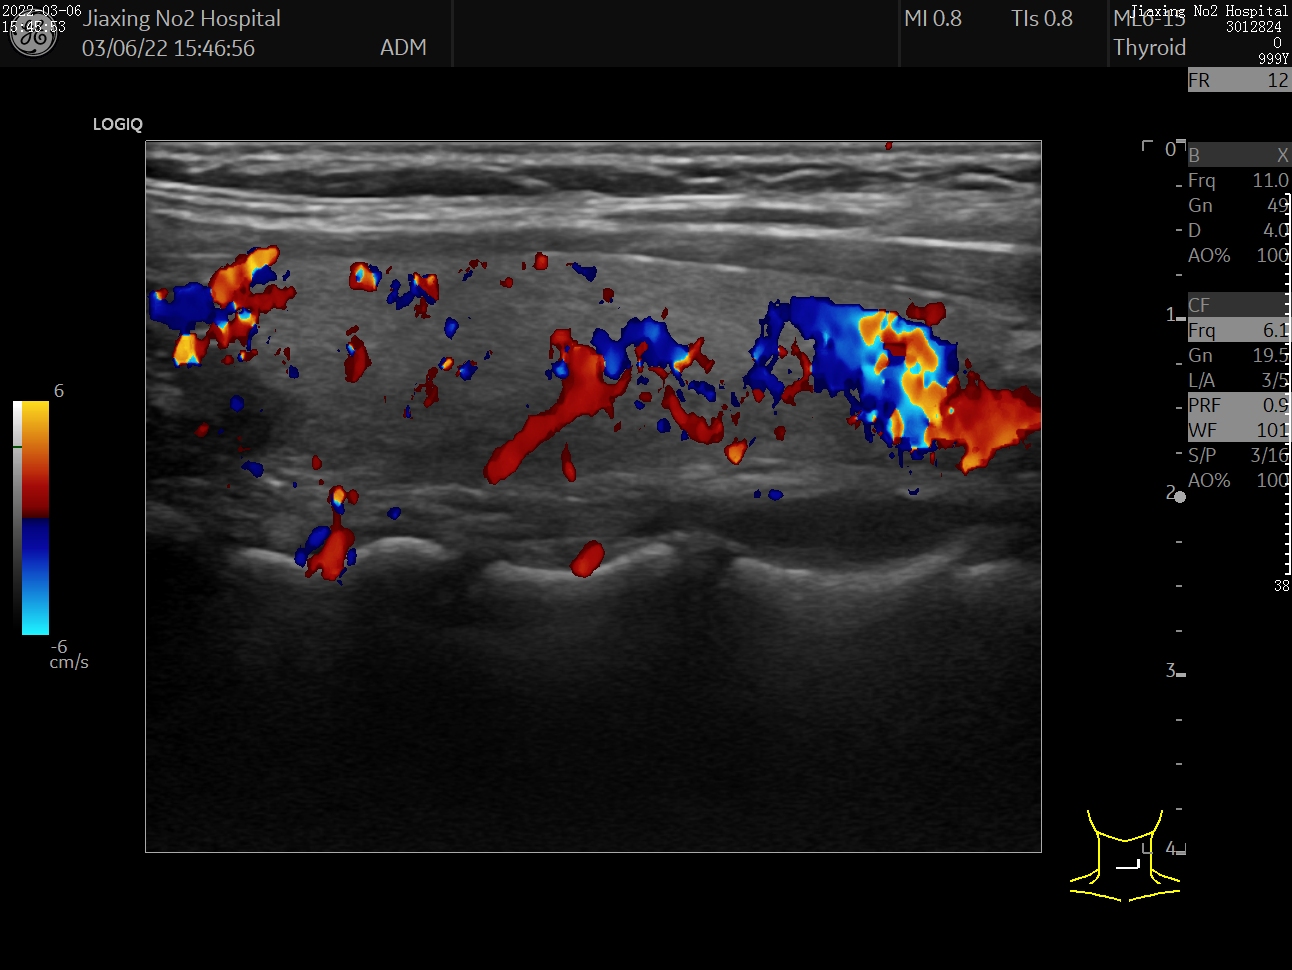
Neck ultrasound for thyroid disease.
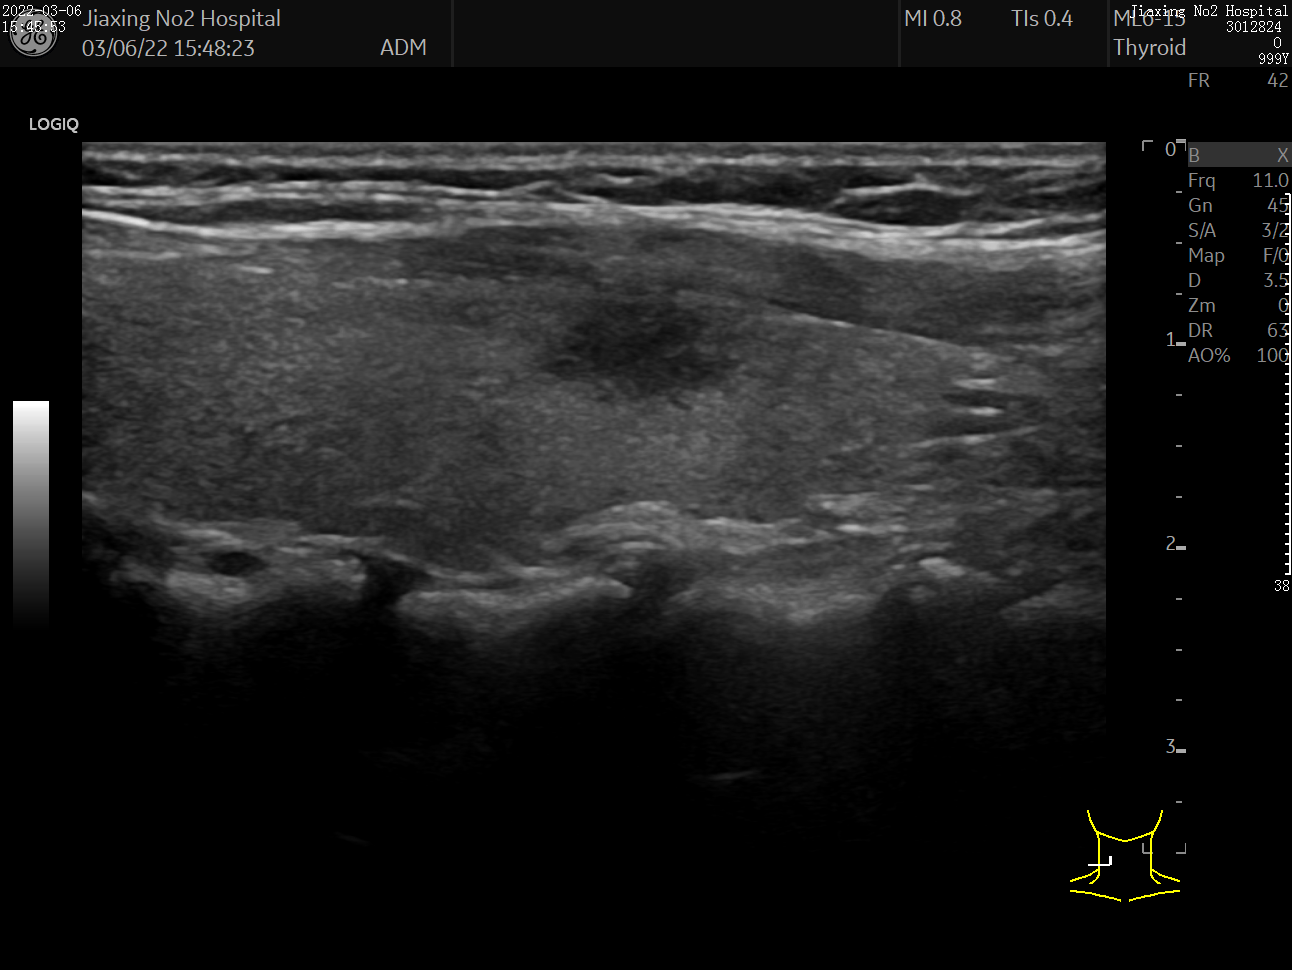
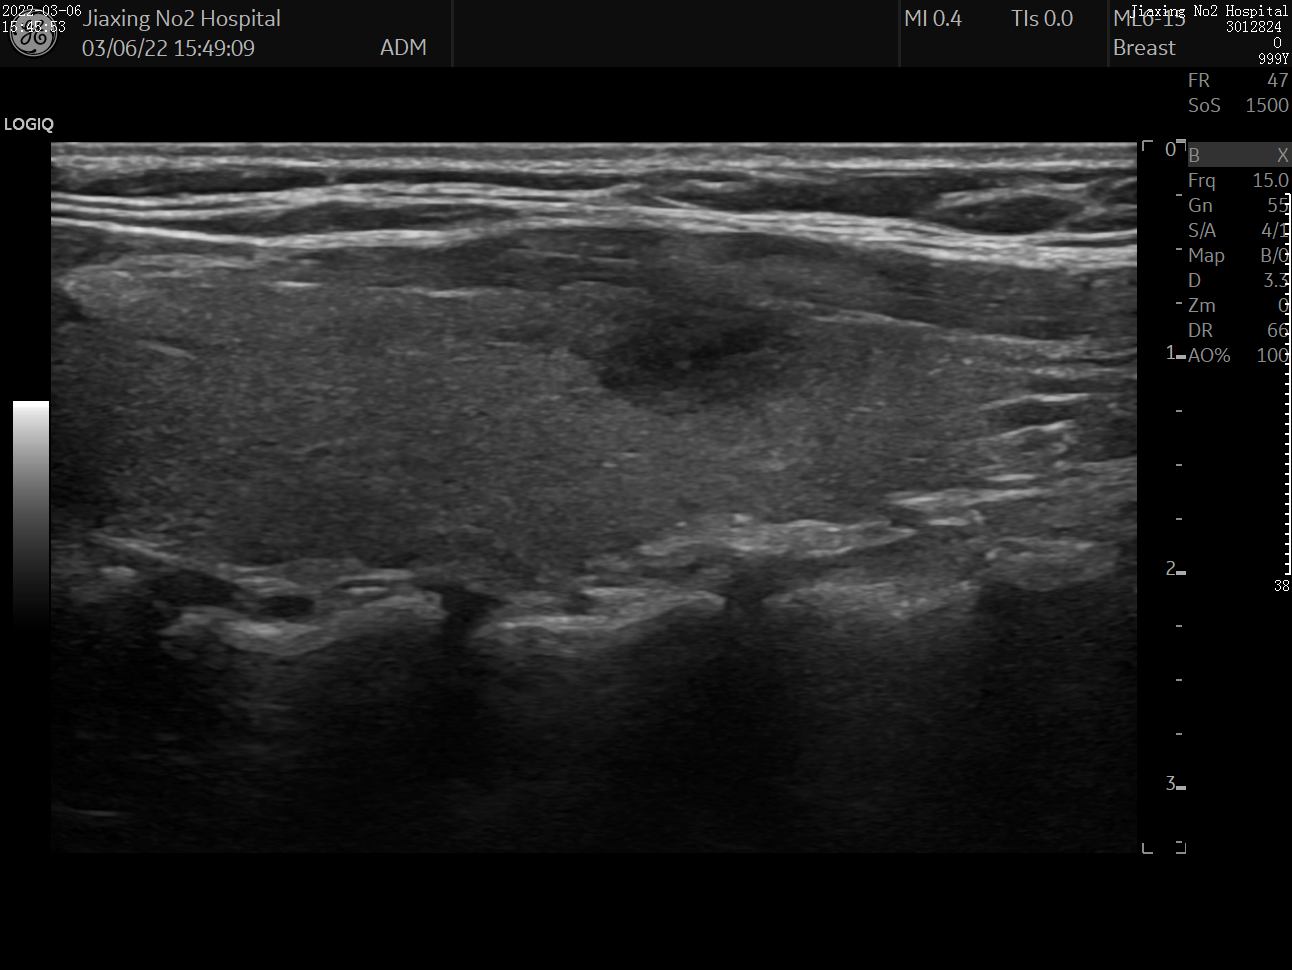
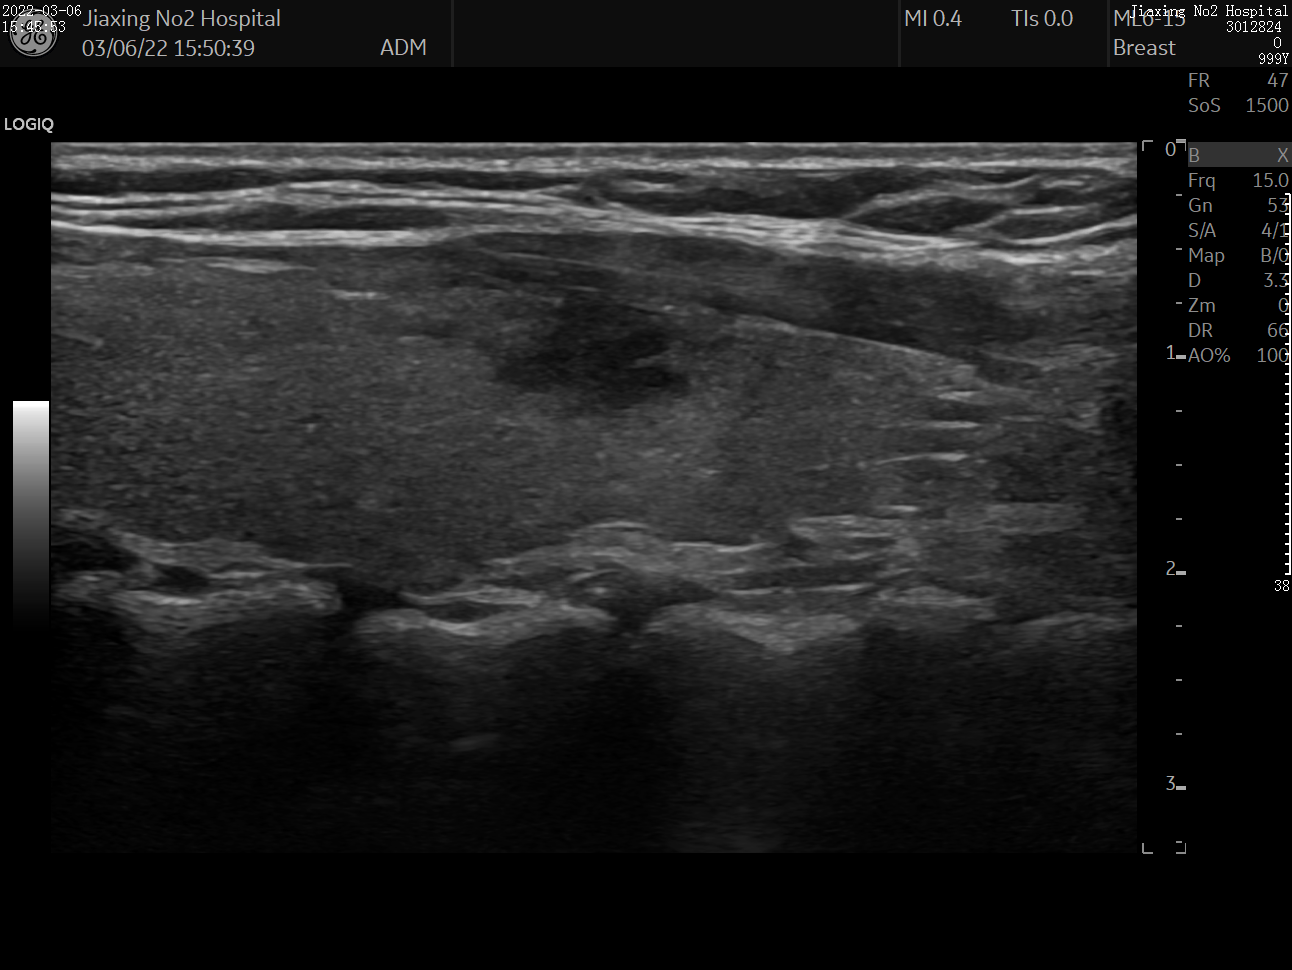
B-mode: images 2, 3 and 4. Colour flow Doppler: image 1. Longitudinal: all images. No calipers are shown.
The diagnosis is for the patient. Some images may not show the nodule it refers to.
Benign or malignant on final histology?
Surgical histology: benign.